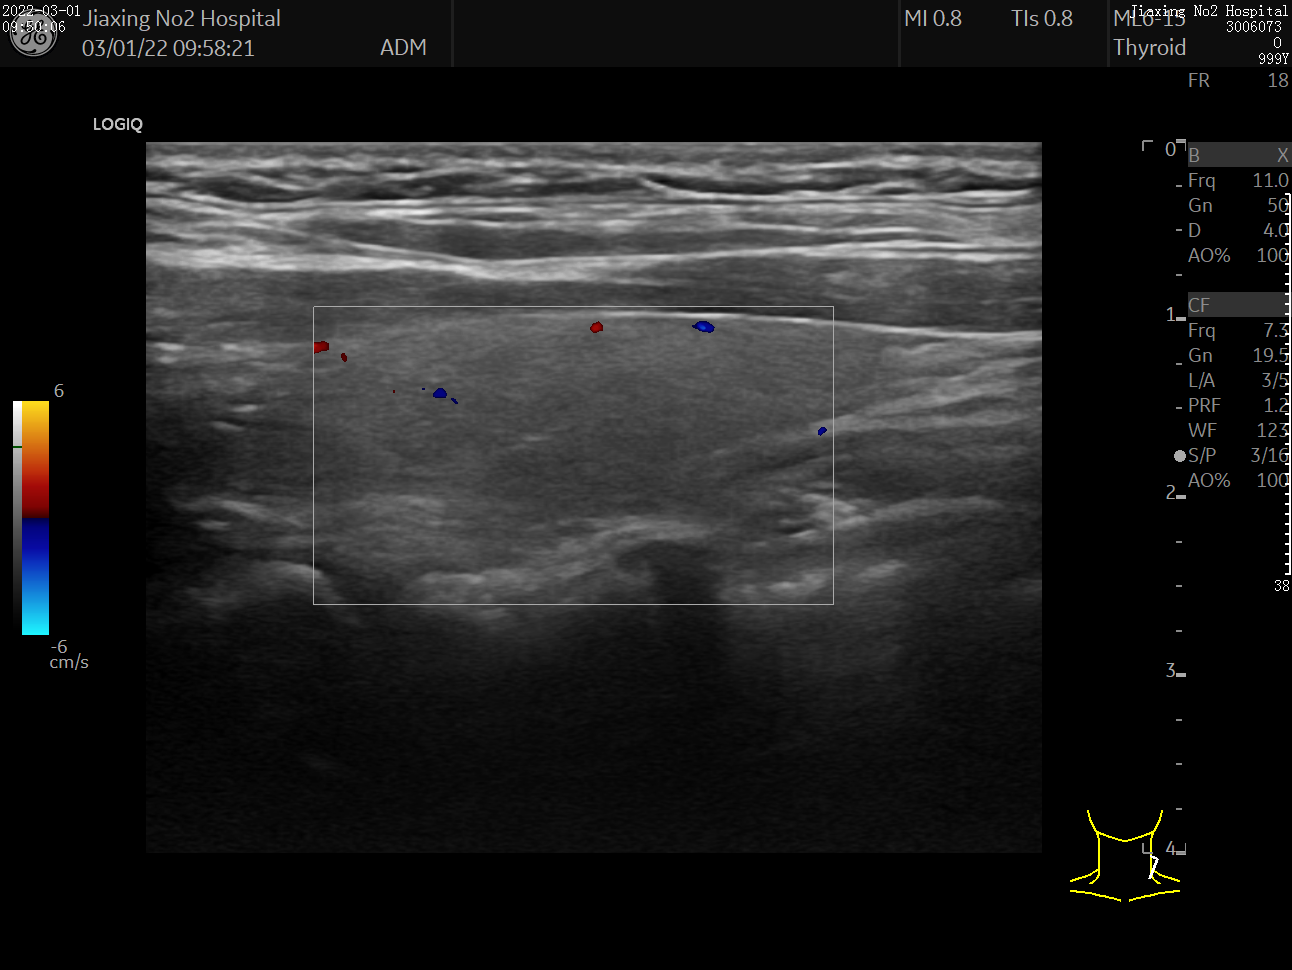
Neck ultrasound for thyroid disease.
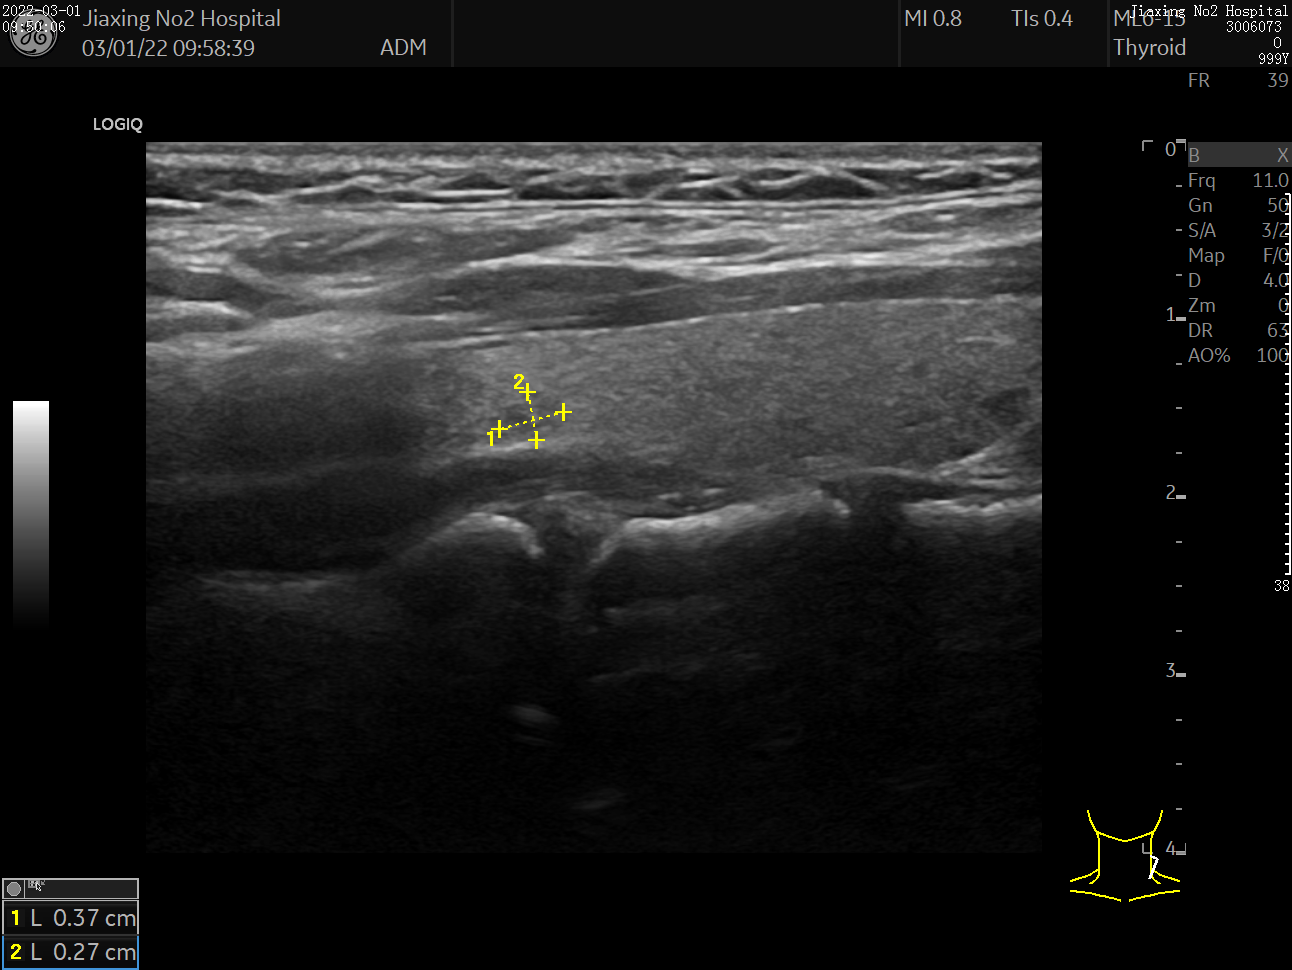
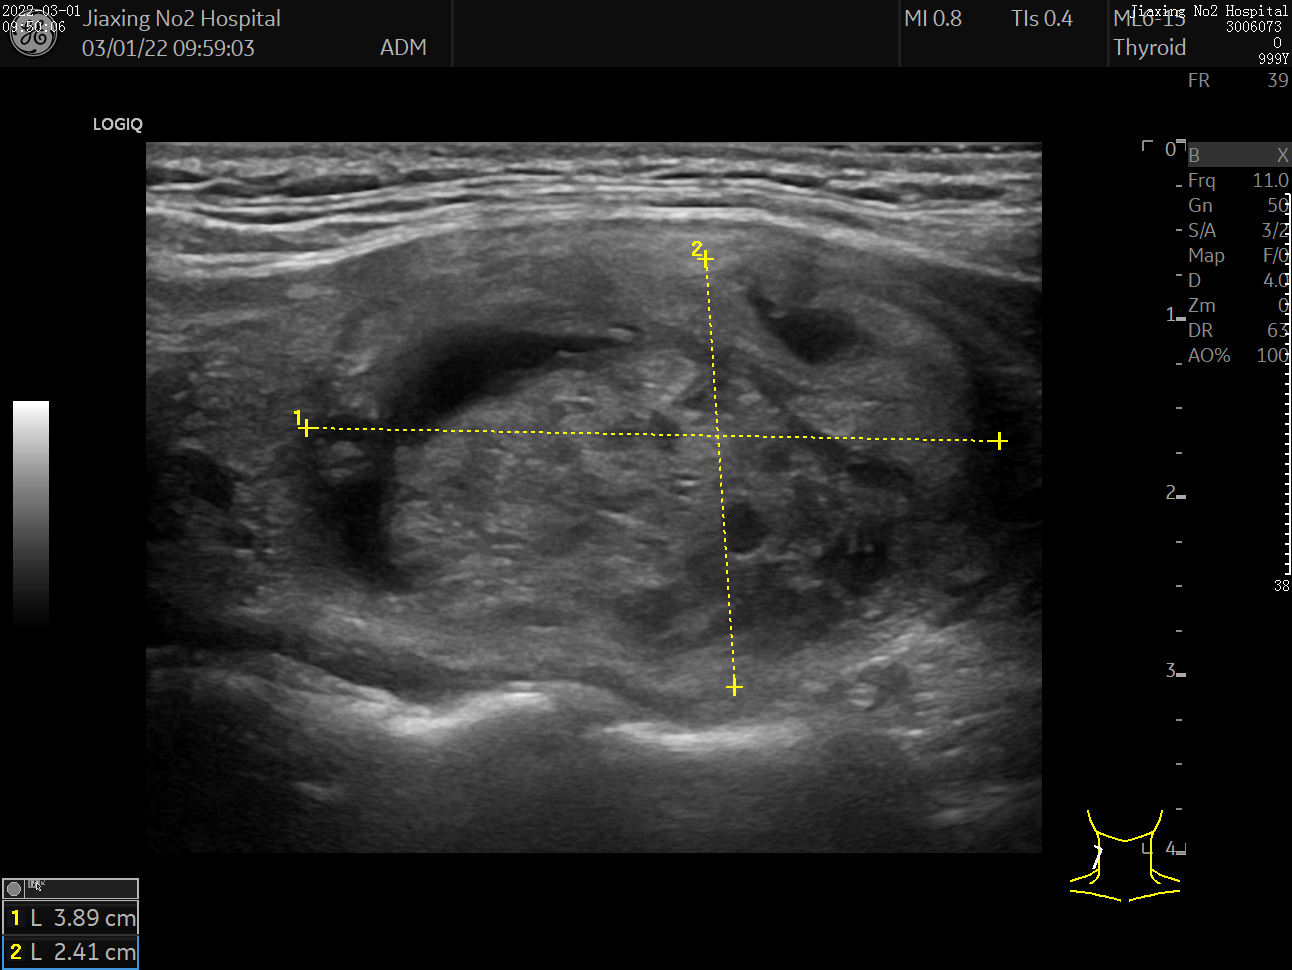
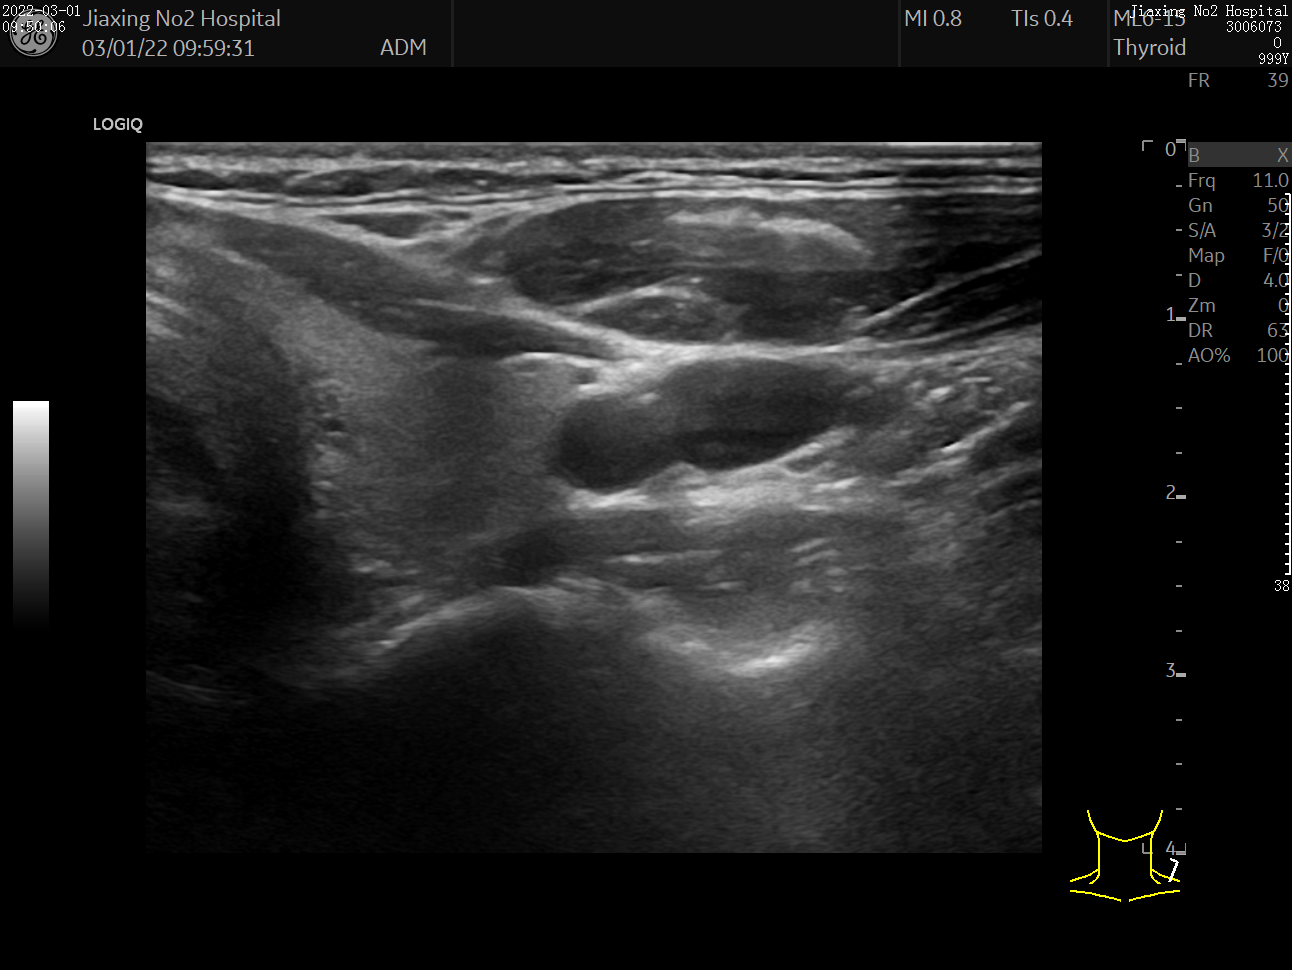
B-mode: images 2, 3 and 4. Colour flow Doppler: image 1. Longitudinal: images 1 and 2. Calipers are placed on images 2 and 3.
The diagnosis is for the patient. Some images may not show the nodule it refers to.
The thyroid tissue removed at surgery was benign on histology.